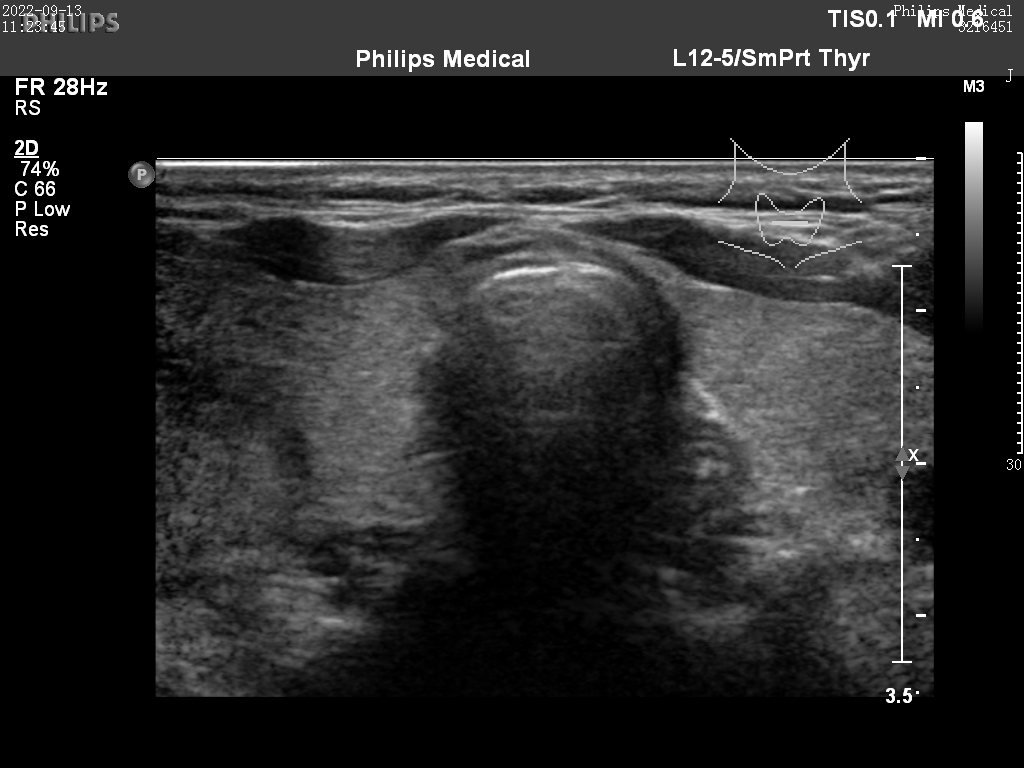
Thyroid ultrasound examination, with neck views.
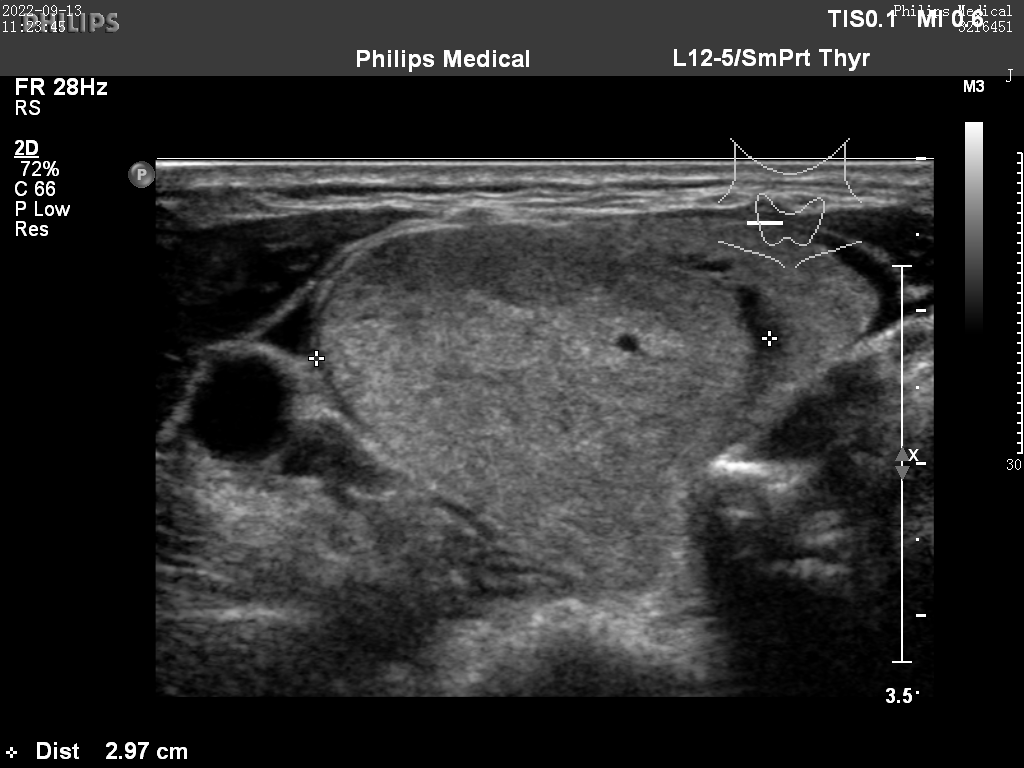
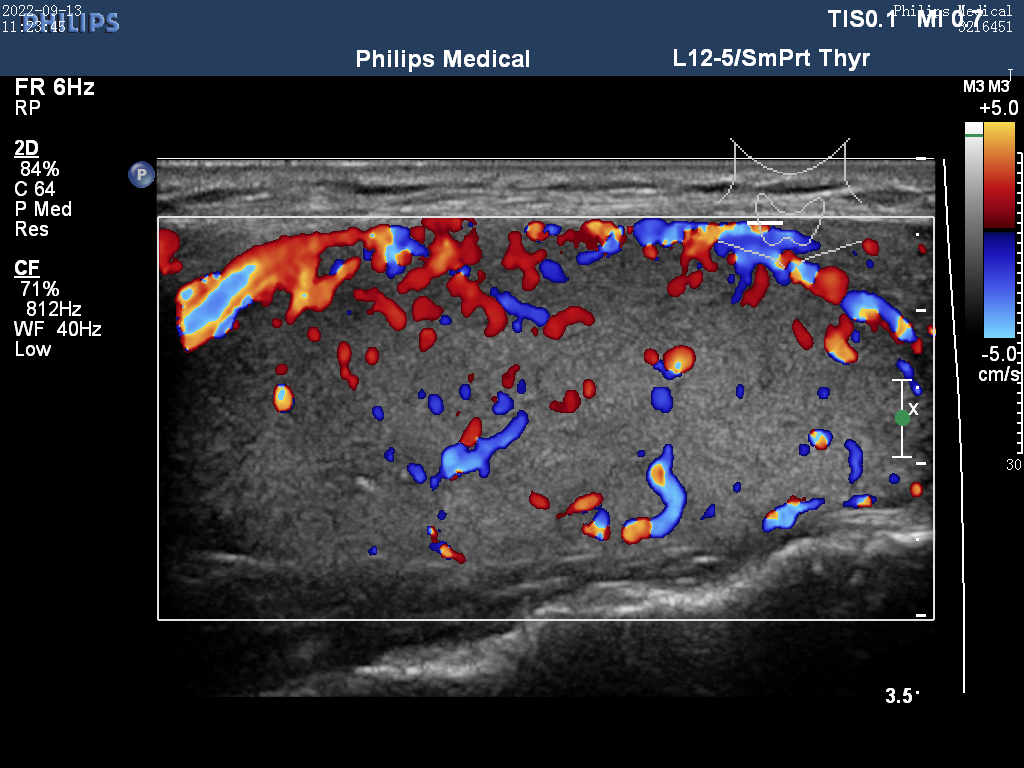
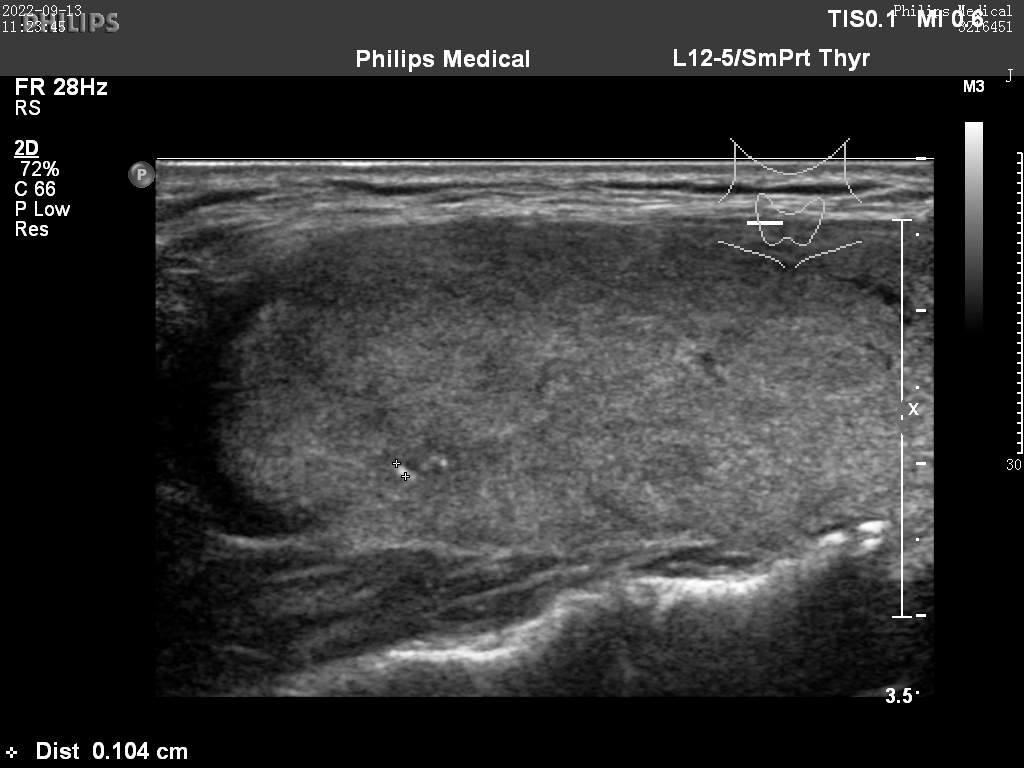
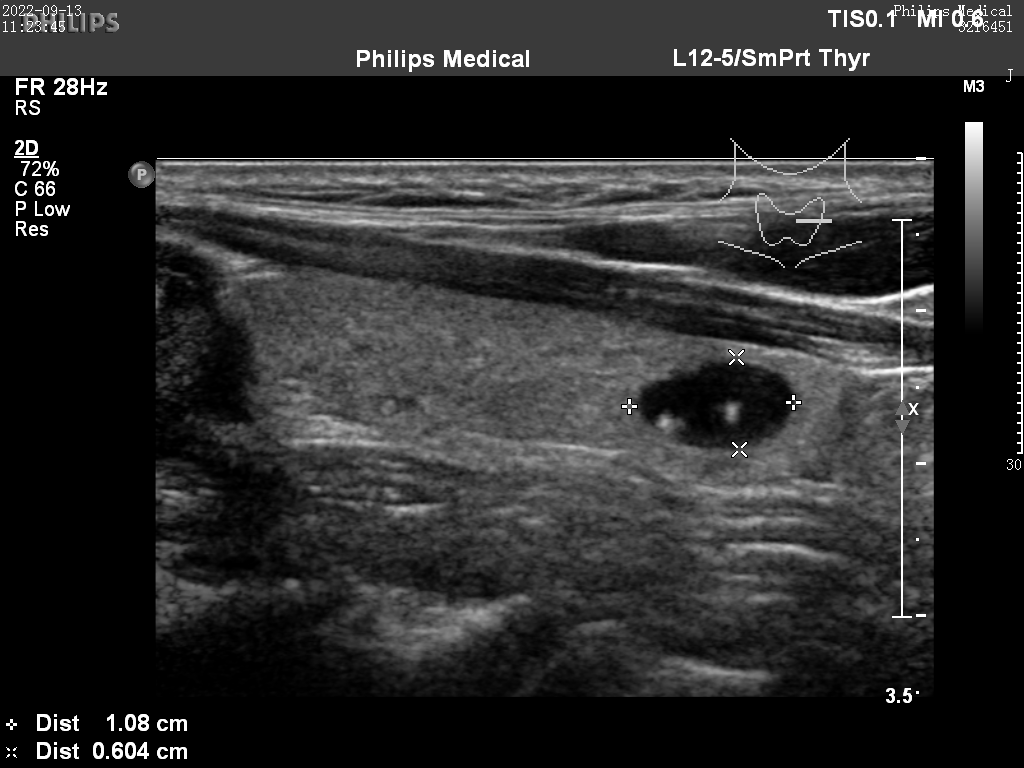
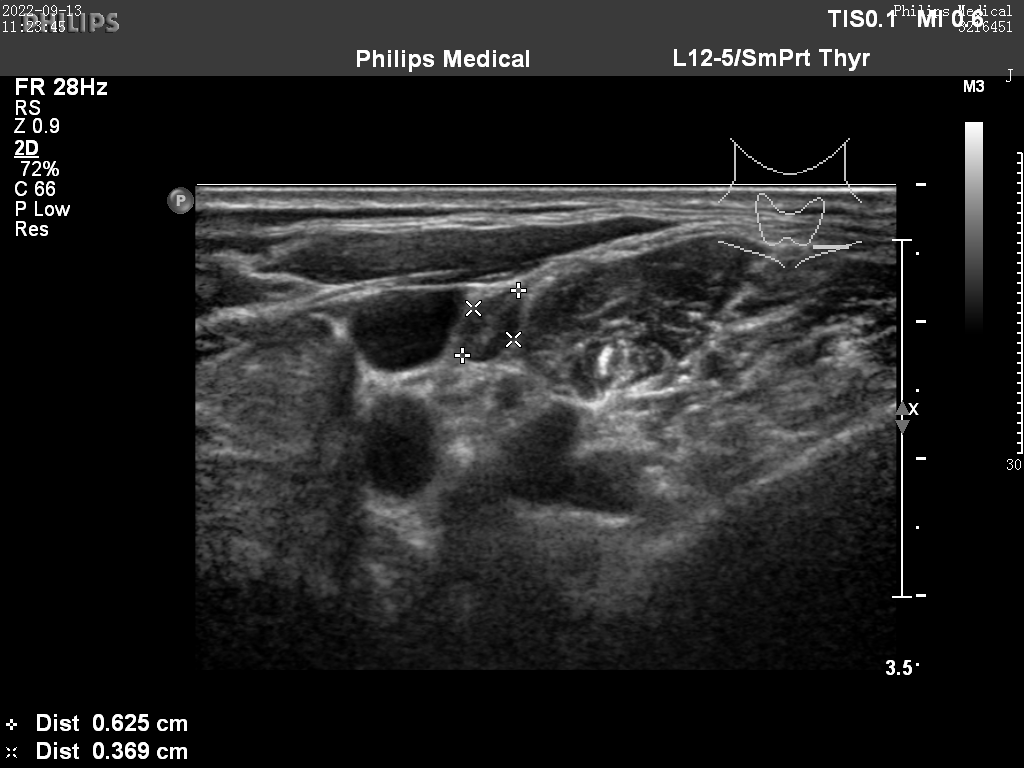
Grey-scale: images 1, 2, 4, 5 and 6. Colour Doppler: image 3. Transverse: images 1 and 2. Calipers are placed on images 2, 4, 5 and 6.
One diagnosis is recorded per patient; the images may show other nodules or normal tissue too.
Histology (surgical specimen): benign.